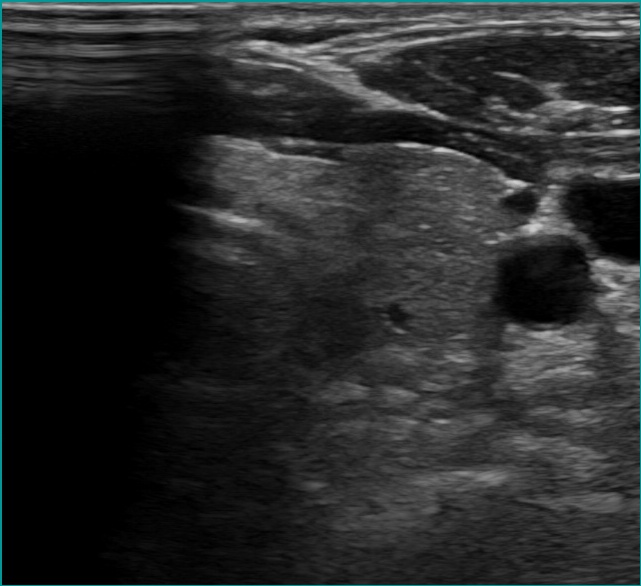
Ultrasound of the thyroid gland.
Image 1: Grey-scale, transverse.
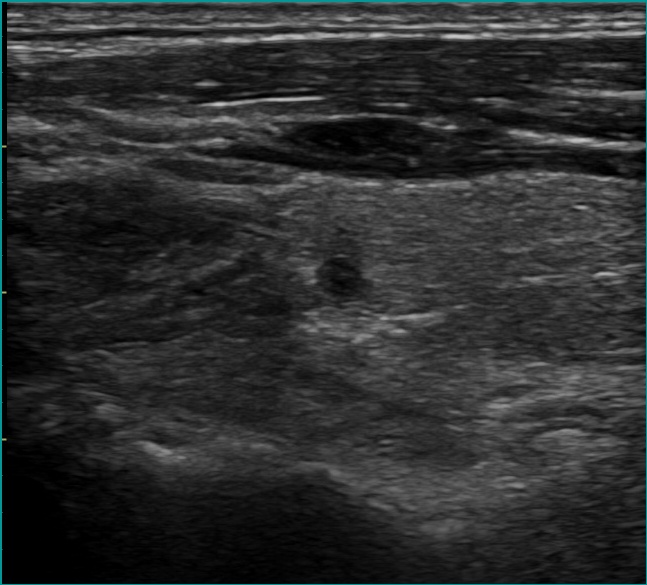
Image 2: Grey-scale.
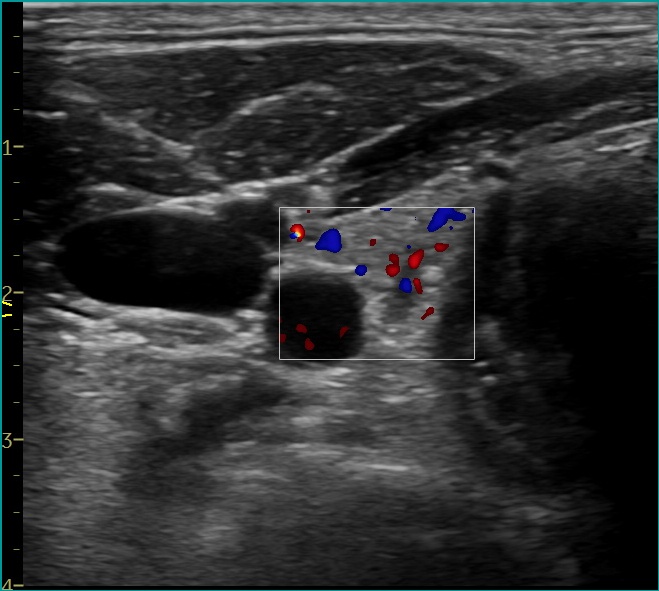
Image 3: Colour flow Doppler, transverse.
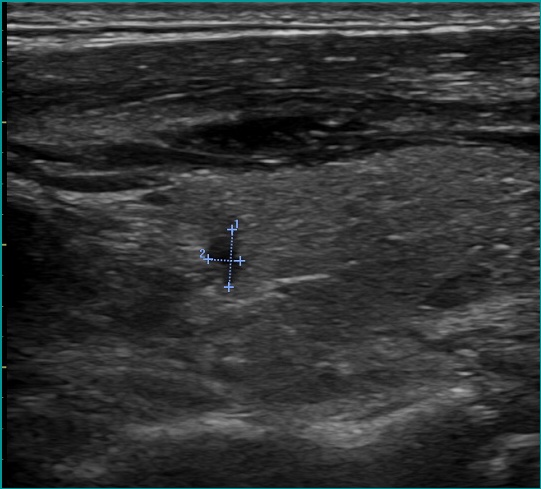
Image 4: Grey-scale, longitudinal, calipers placed.
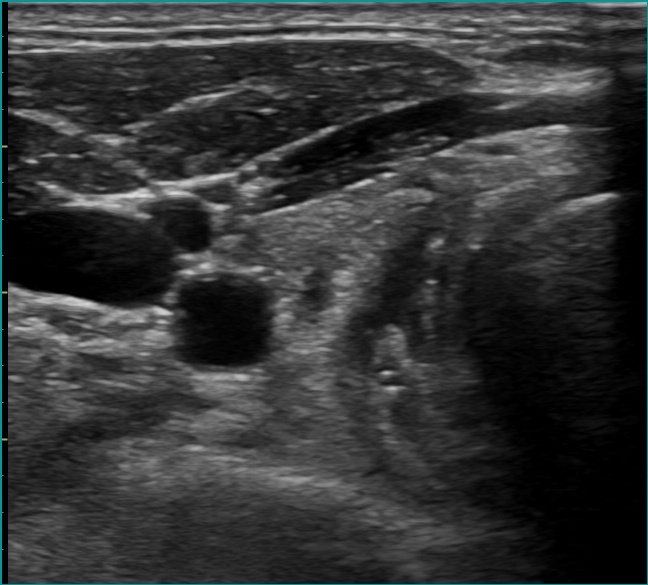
Image 5: Grey-scale, transverse.
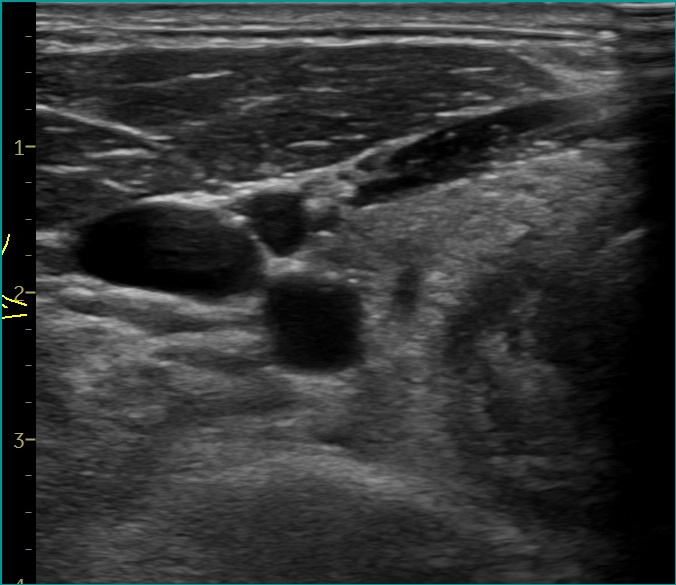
Image 6: Grey-scale, transverse.
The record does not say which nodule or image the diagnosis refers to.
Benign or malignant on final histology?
Malignant.